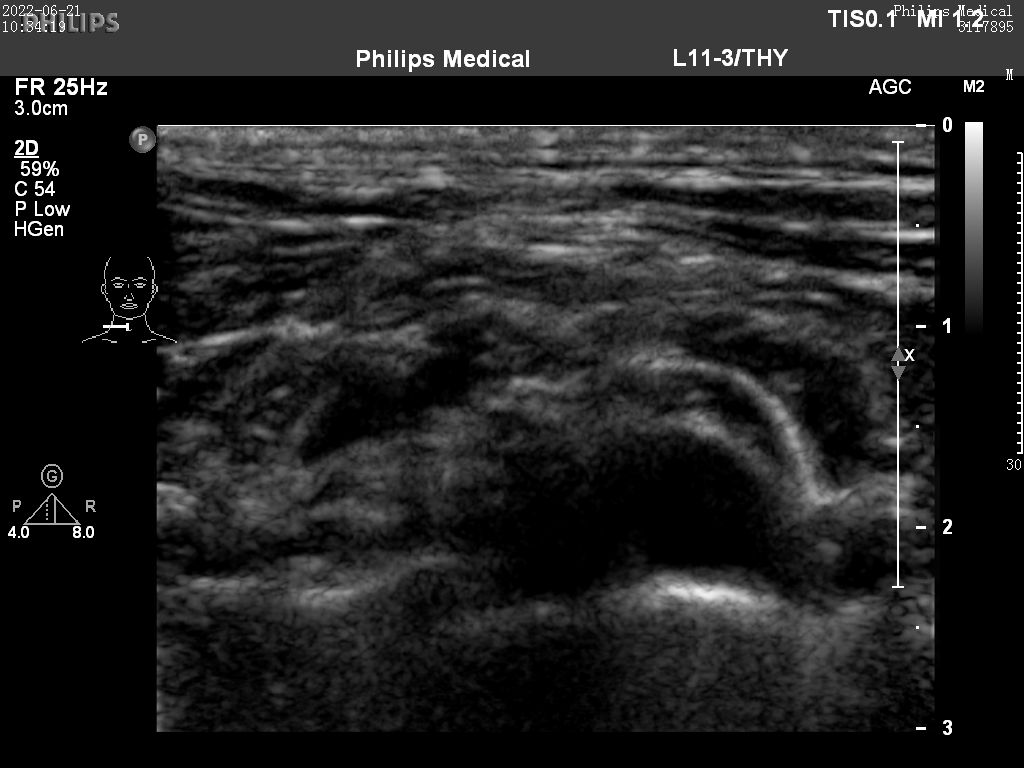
Thyroid and neck sonography.
Image 1: Grey-scale.
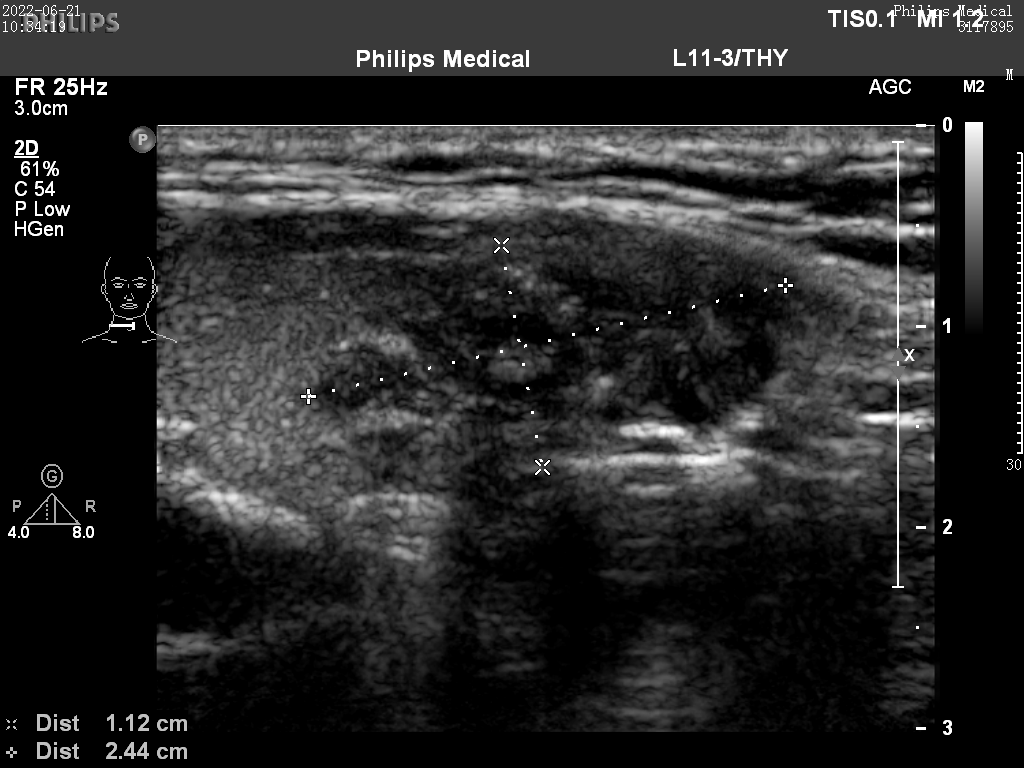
Image 2: Grey-scale, transverse, calipers placed.
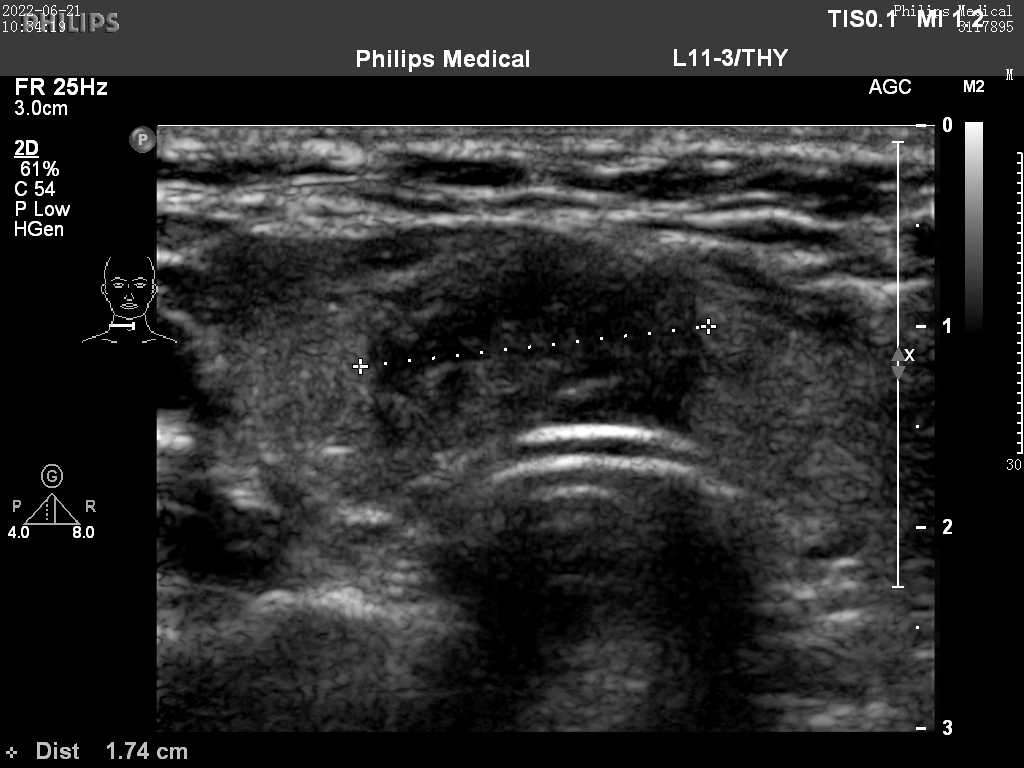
Image 3: Grey-scale, calipers placed.
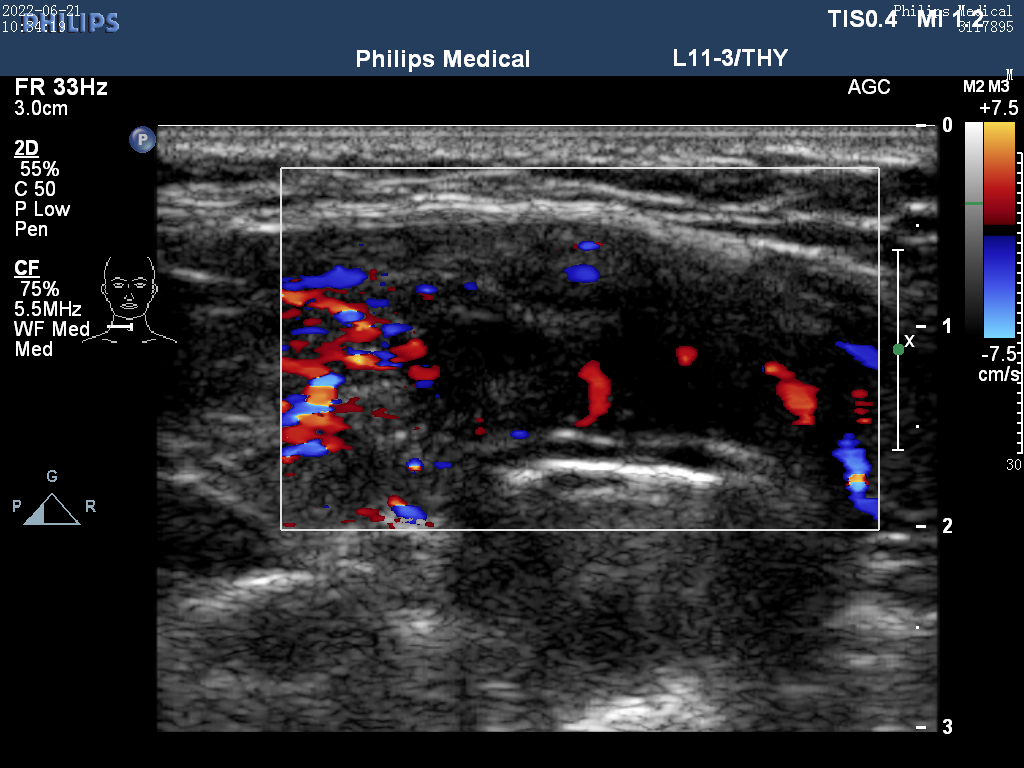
Image 4: Colour flow Doppler.
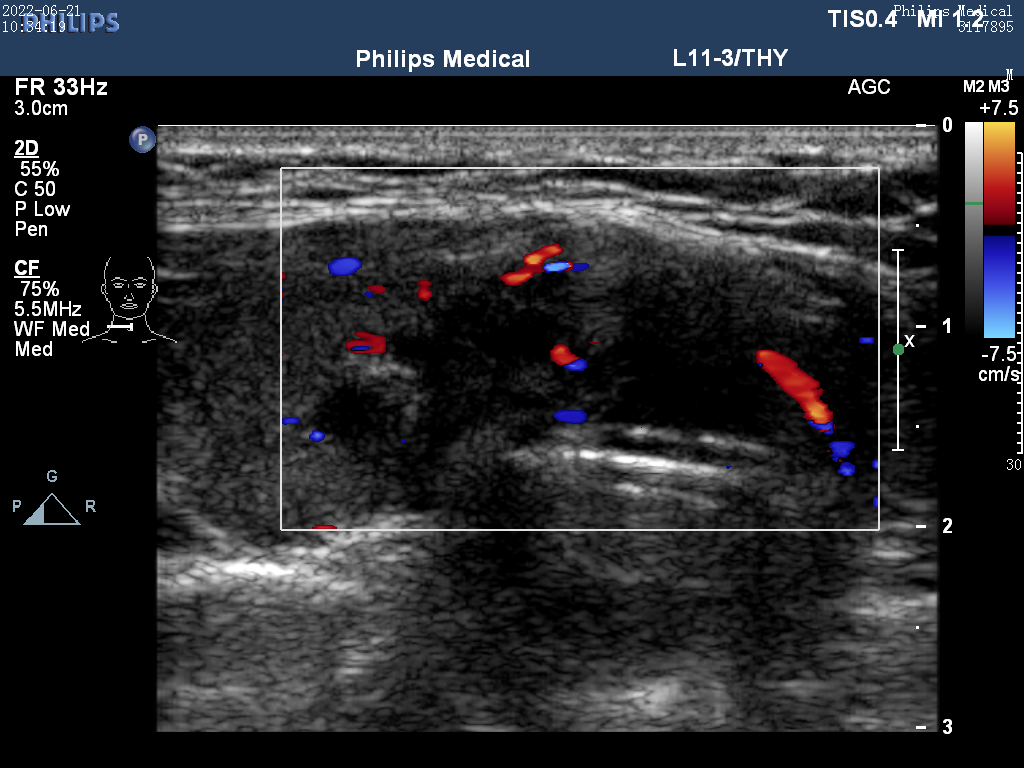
Image 5: Colour flow Doppler.
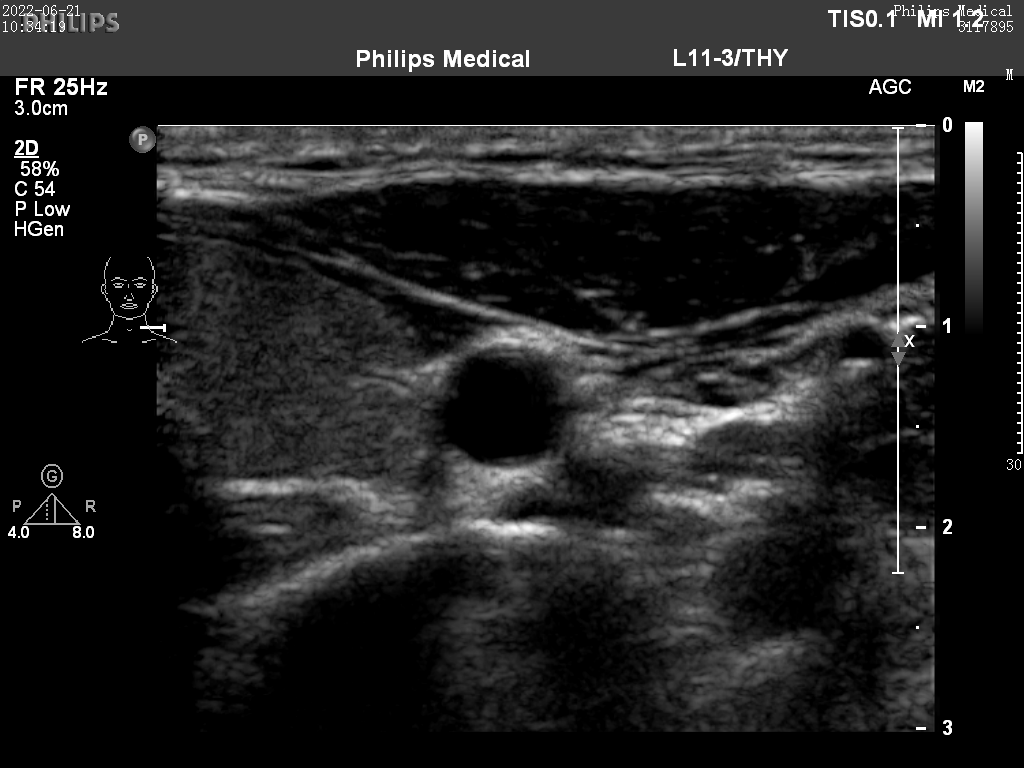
Image 6: Grey-scale, transverse.
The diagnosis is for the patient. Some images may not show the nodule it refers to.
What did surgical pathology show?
Malignant.